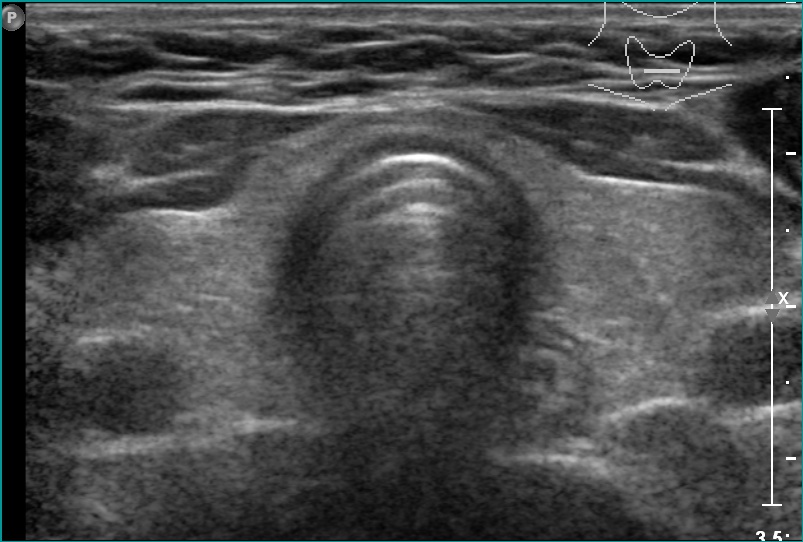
Thyroid sonography.
Image 1: B-mode, transverse.
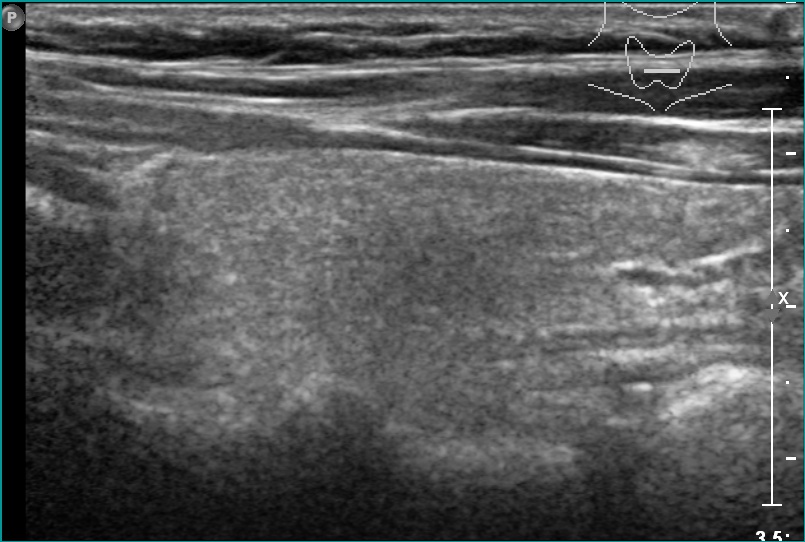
Image 2: B-mode, transverse.
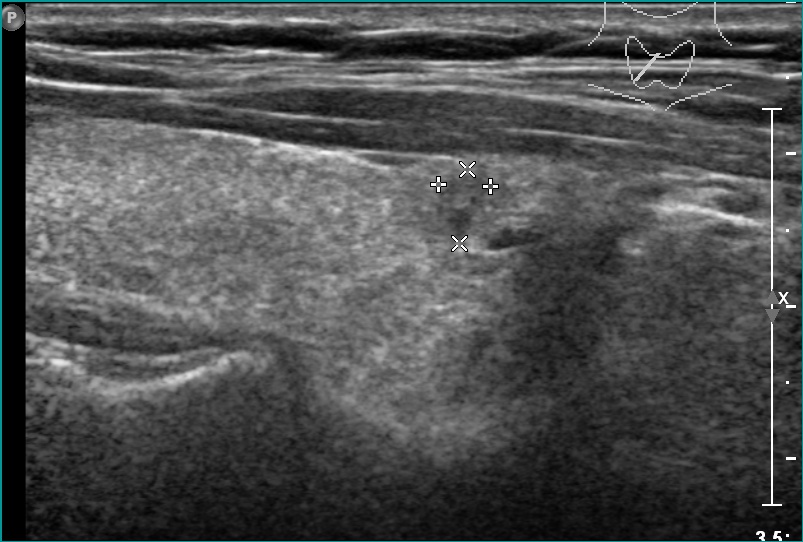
Image 3: B-mode, calipers placed.
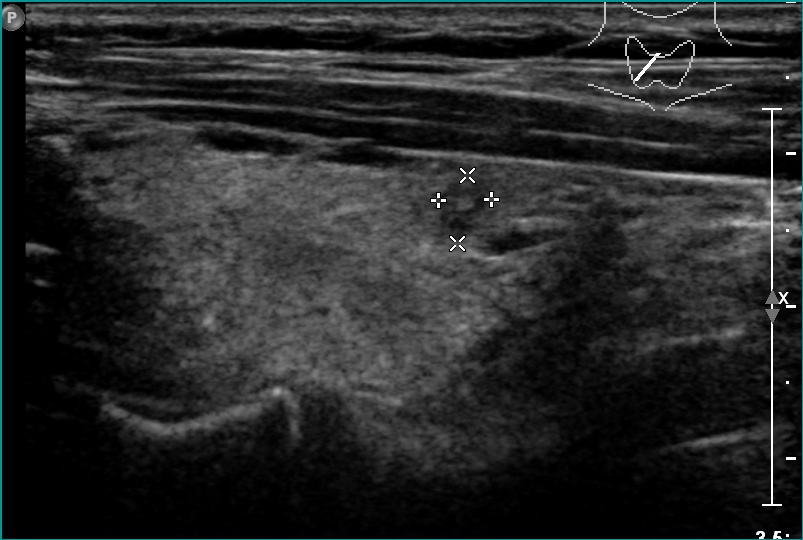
Image 4: B-mode, calipers placed.
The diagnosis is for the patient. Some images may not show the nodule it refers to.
Postoperative pathology: benign.